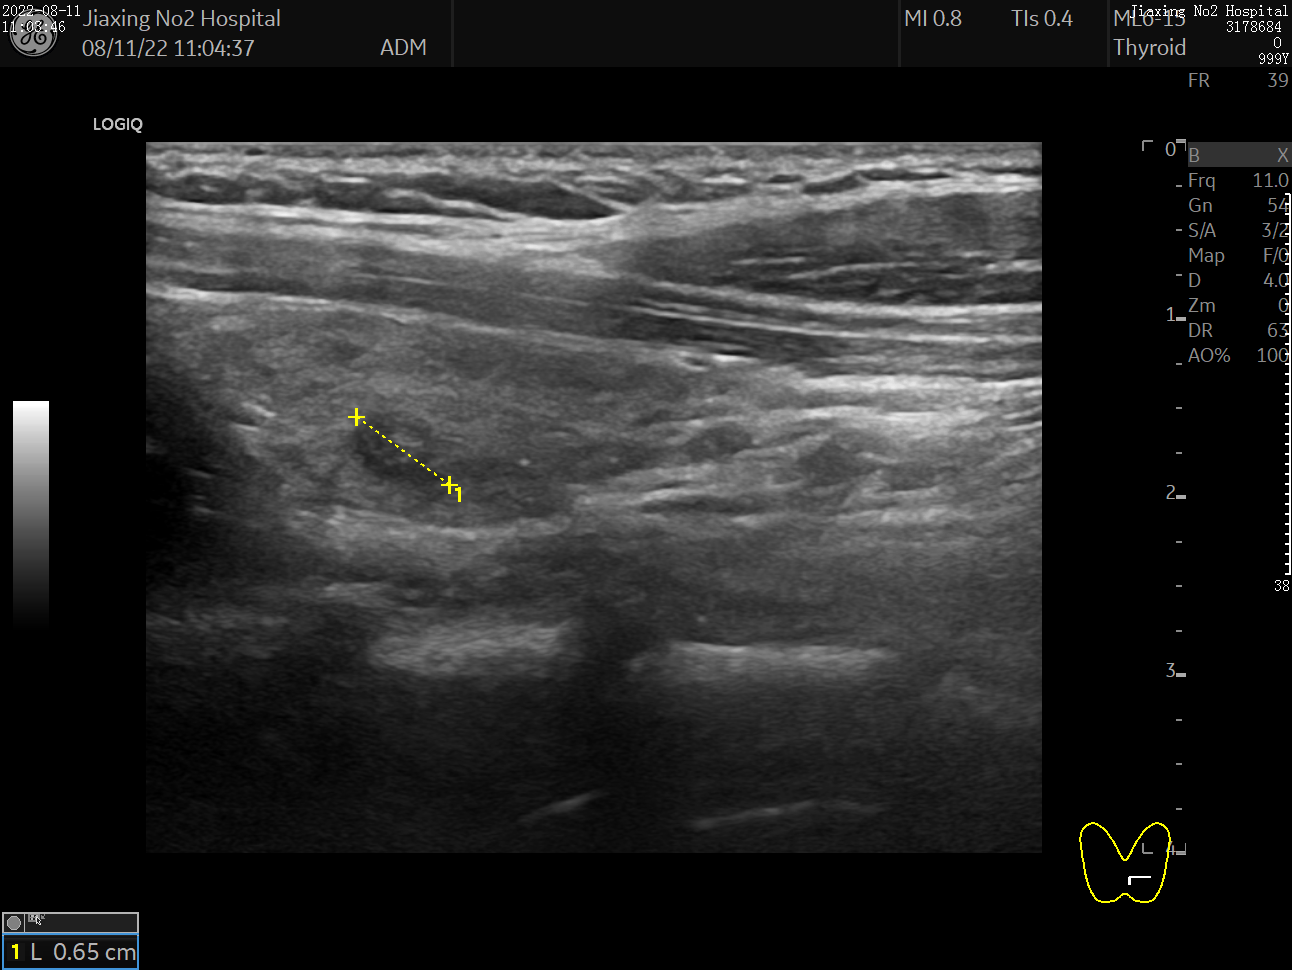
Ultrasound of the thyroid gland.
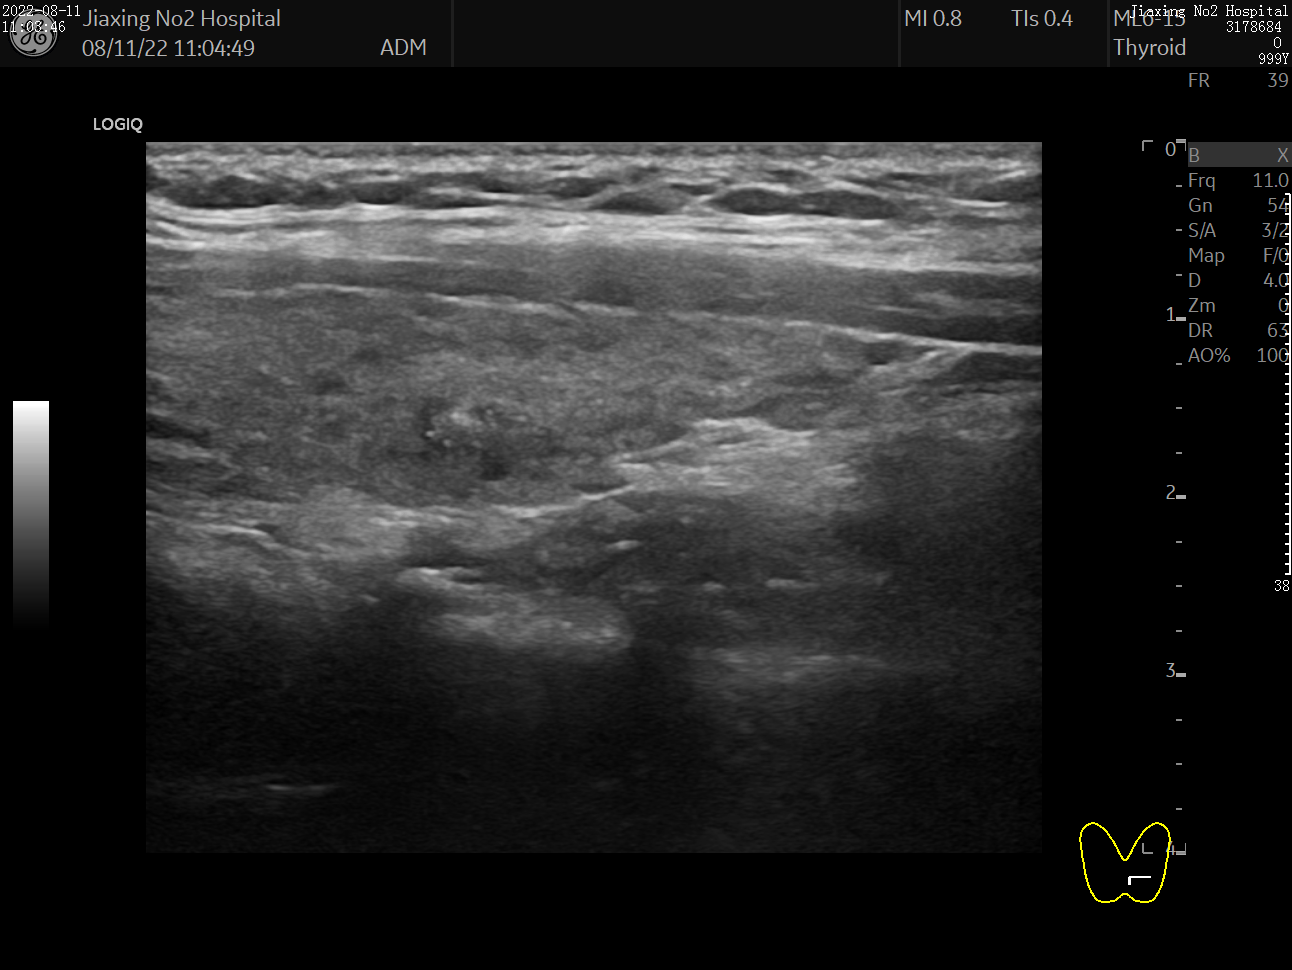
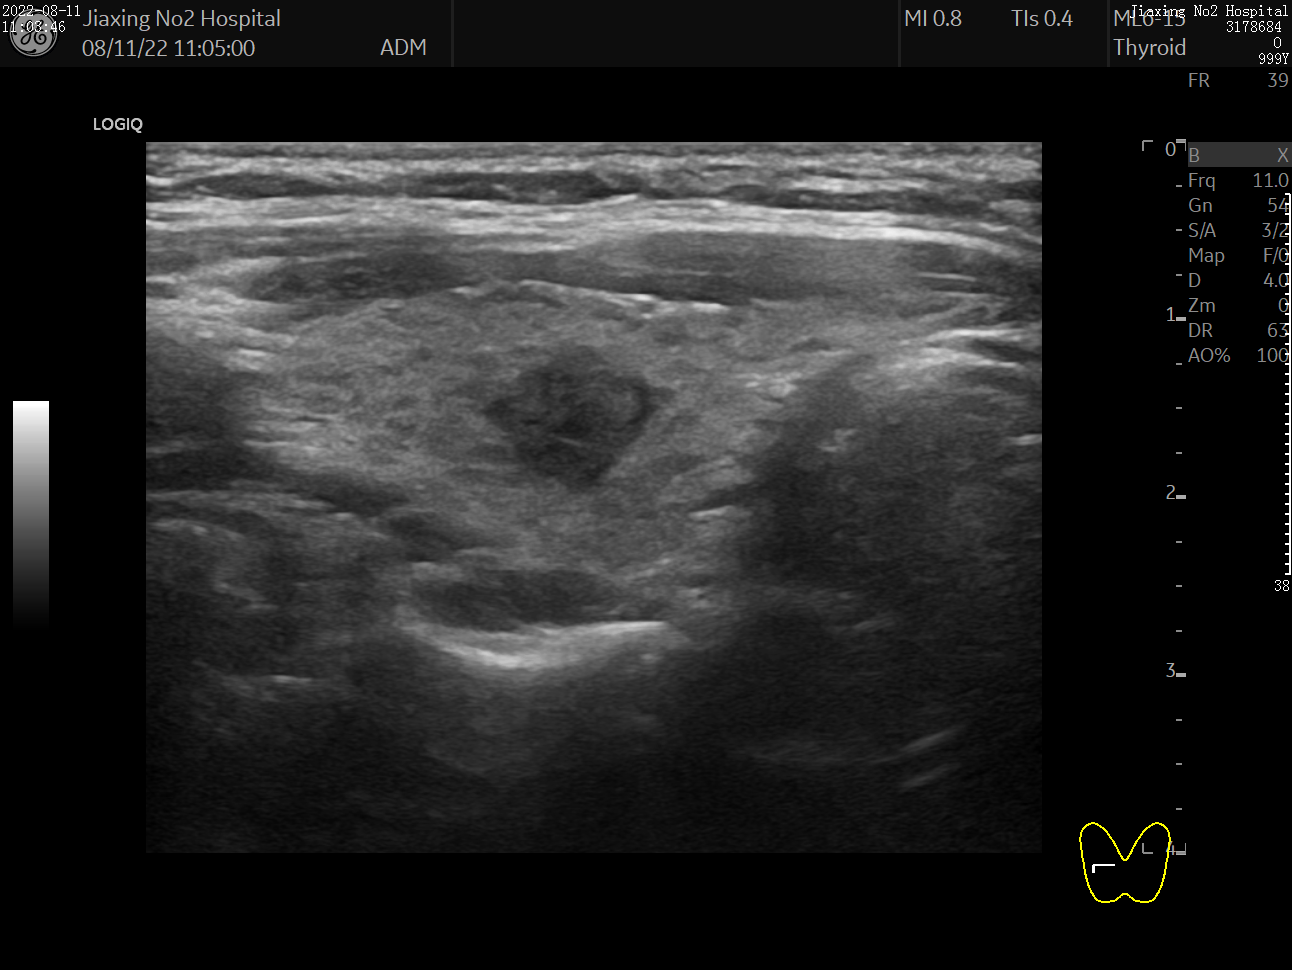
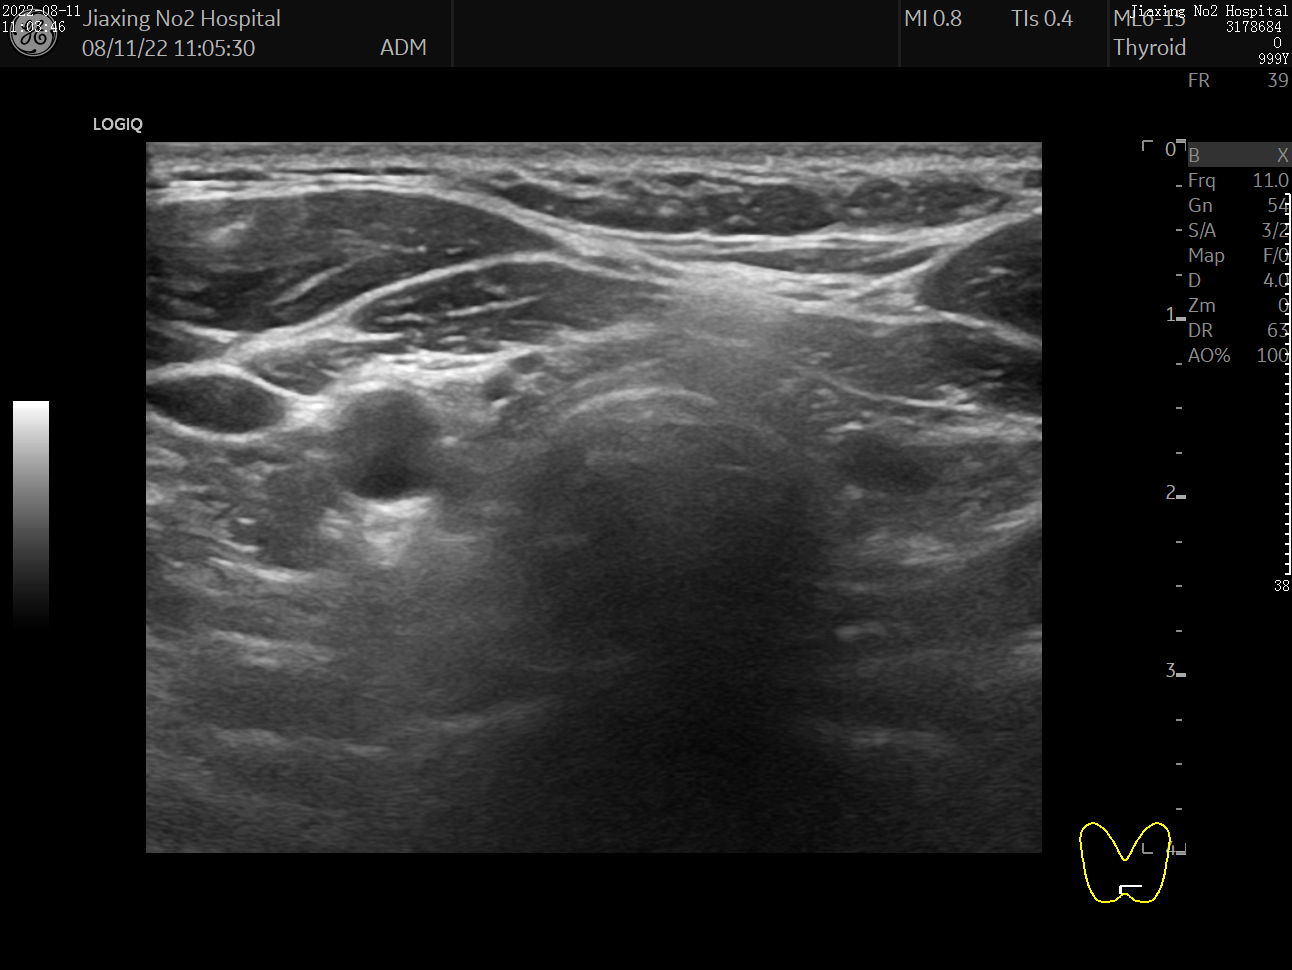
Grey-scale: all images. Transverse: image 4. Calipers are placed on image 1.
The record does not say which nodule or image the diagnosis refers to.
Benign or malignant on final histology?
Malignant.